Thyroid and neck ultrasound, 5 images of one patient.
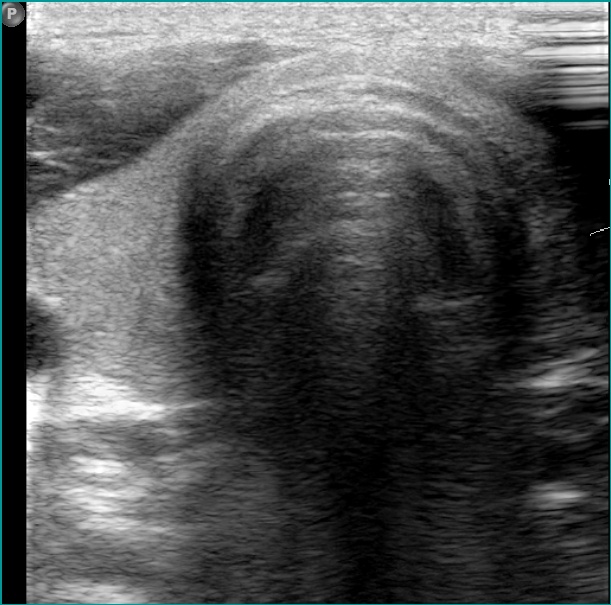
Image 1: Grey-scale, transverse.
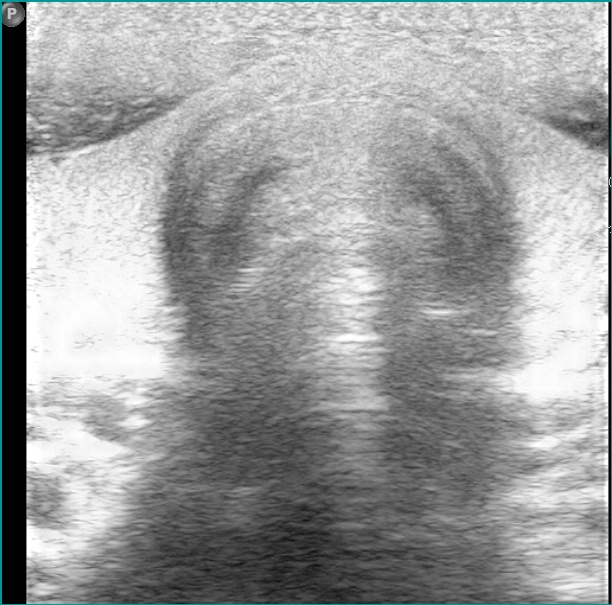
Image 2: Grey-scale.
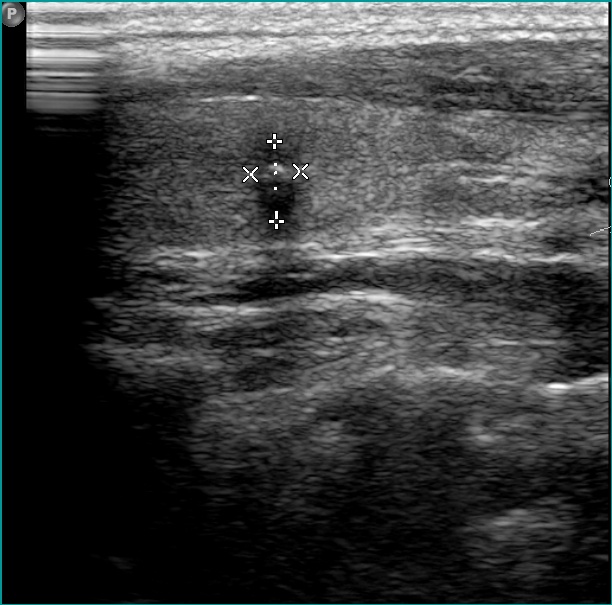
Image 3: Grey-scale, longitudinal, with calipers.
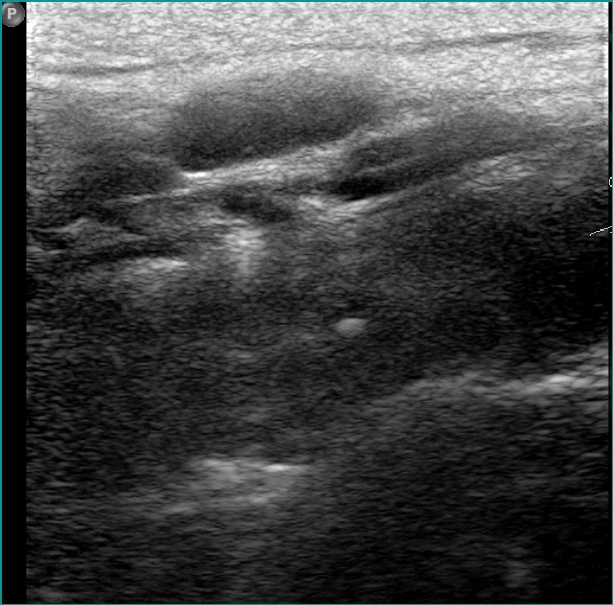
Image 4: Grey-scale.
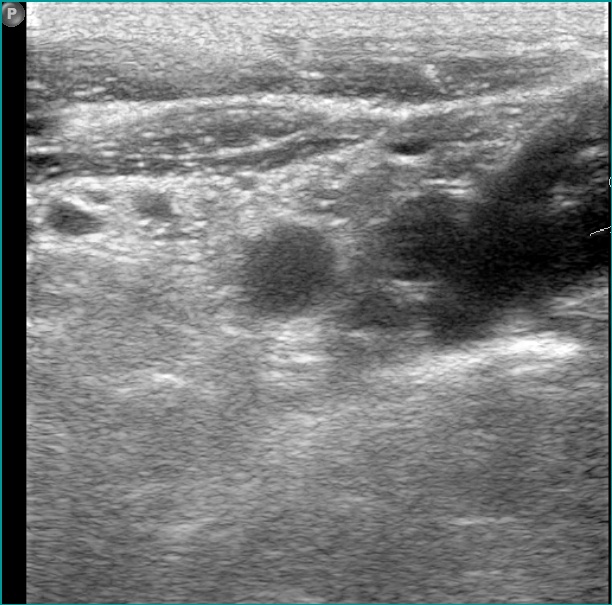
Image 5: Grey-scale.
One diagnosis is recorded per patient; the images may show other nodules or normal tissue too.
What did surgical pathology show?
Malignant.